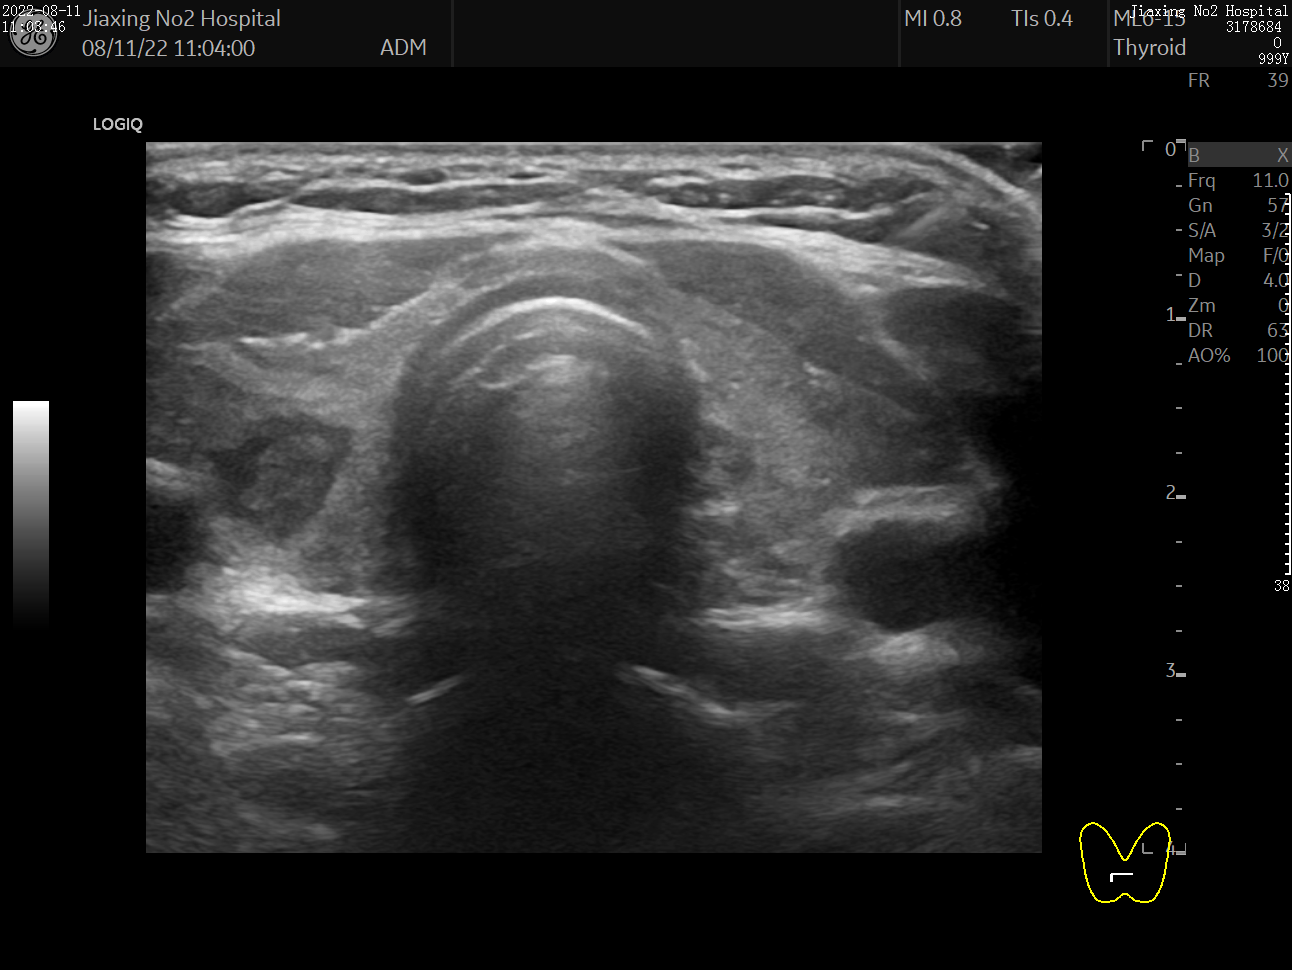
Neck ultrasound for thyroid disease.
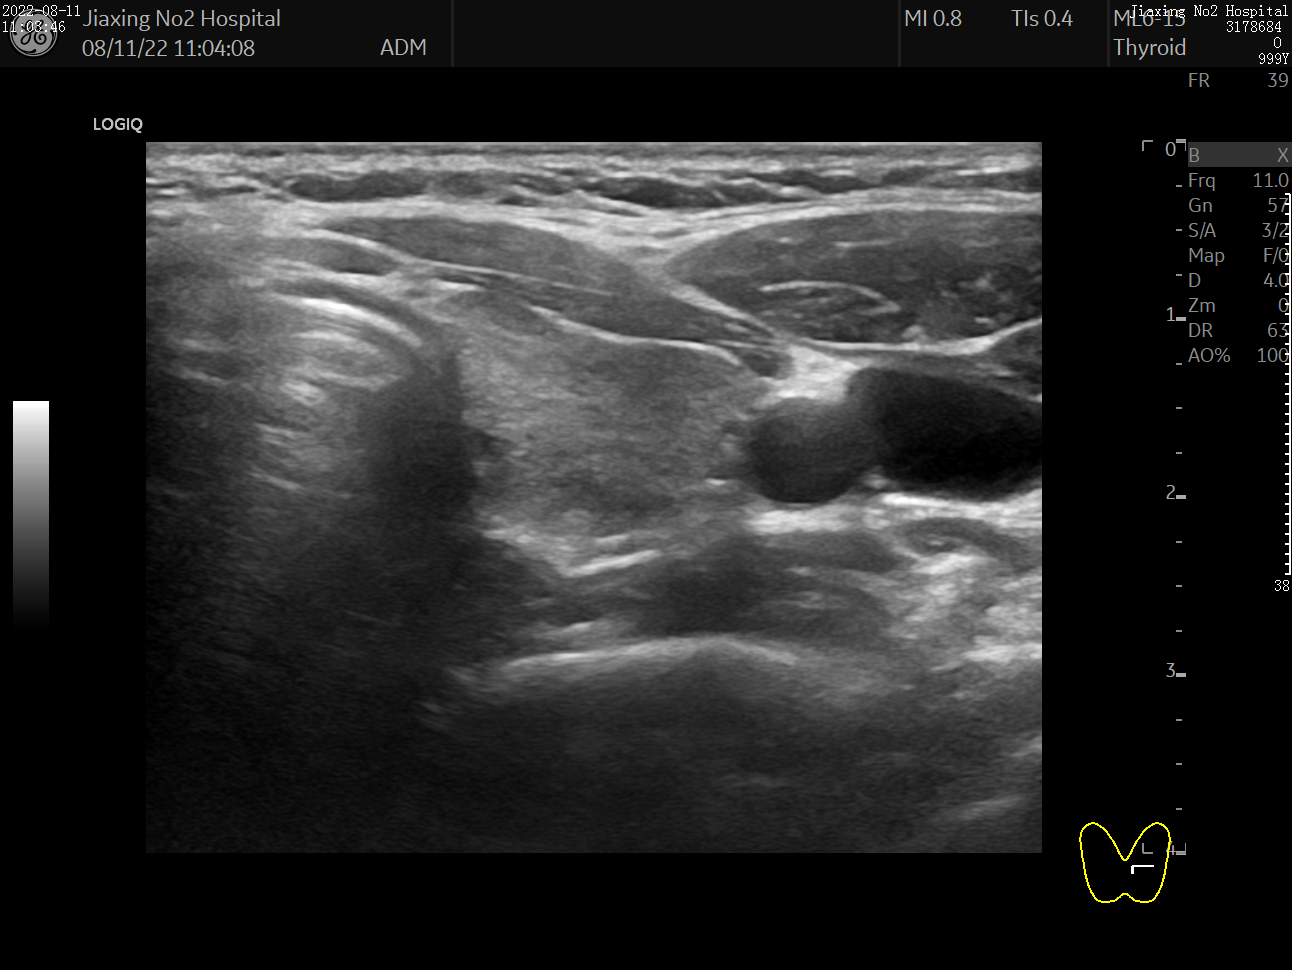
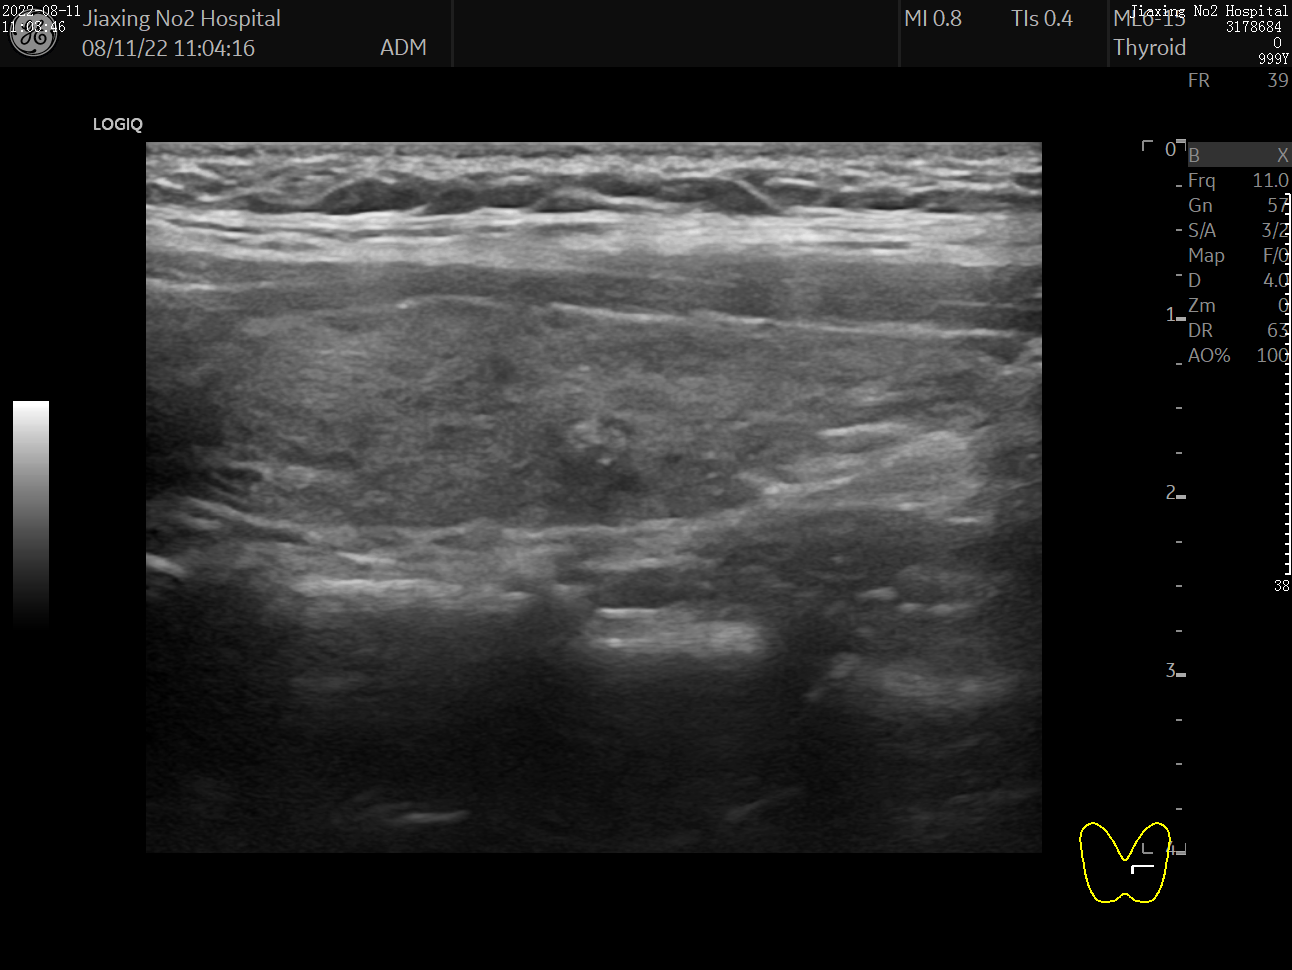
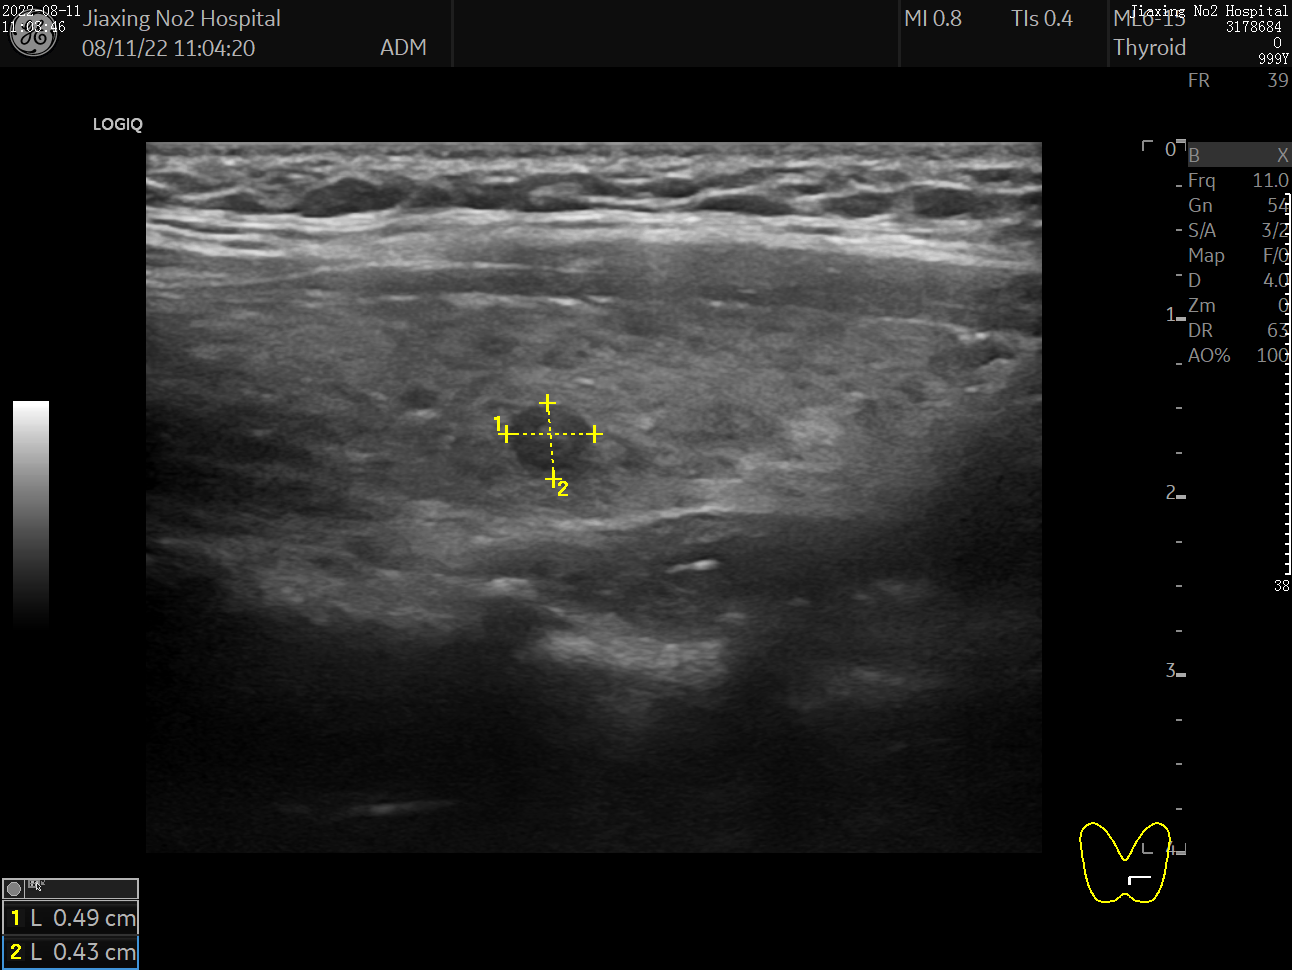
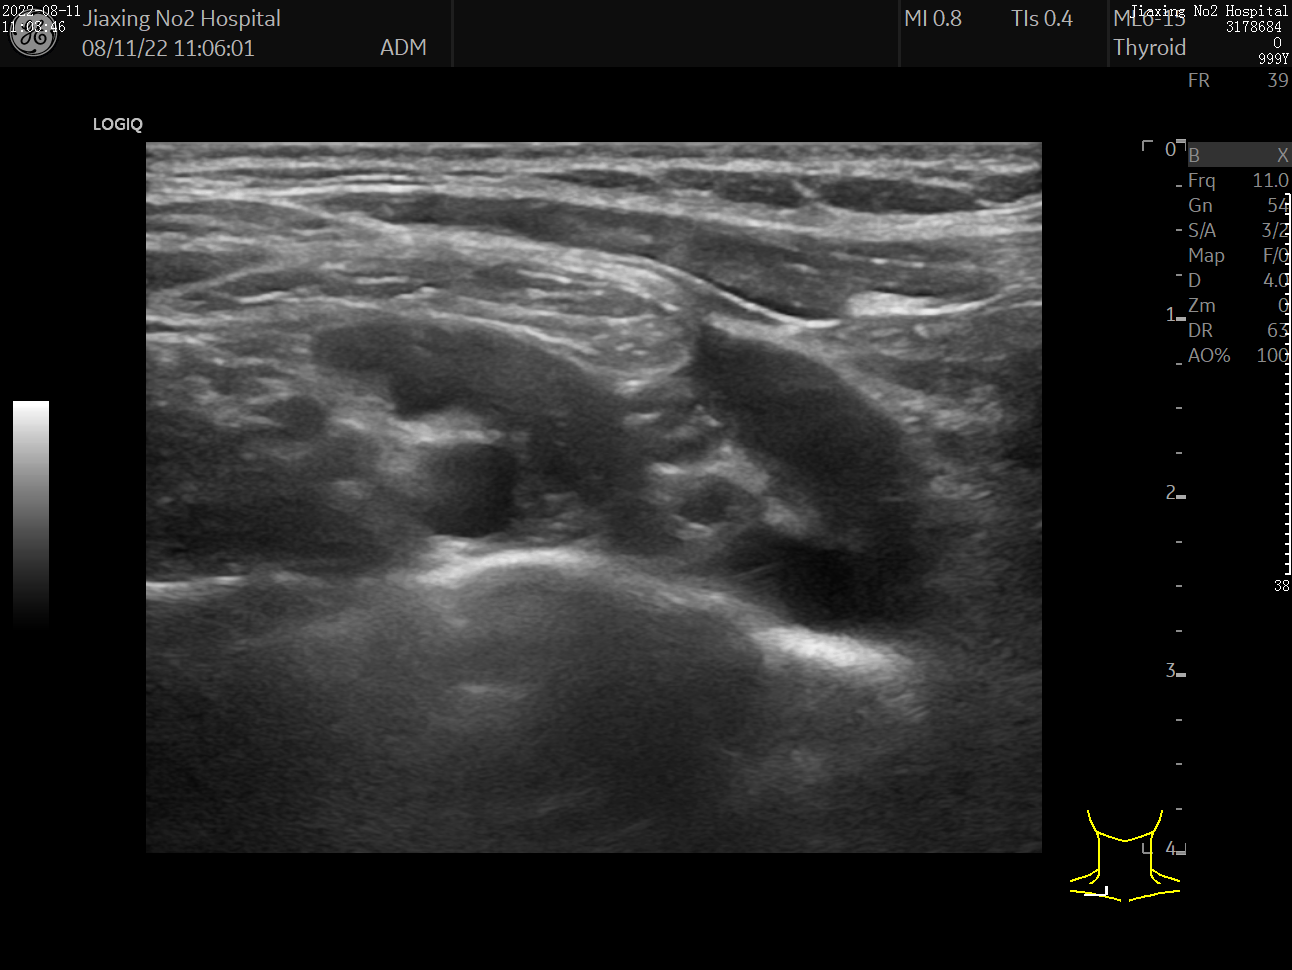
B-mode: all images. Transverse: images 1 and 2. Longitudinal: images 3 and 4. Calipers are placed on image 4.
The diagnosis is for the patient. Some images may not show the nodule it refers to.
Histology (surgical specimen): malignant.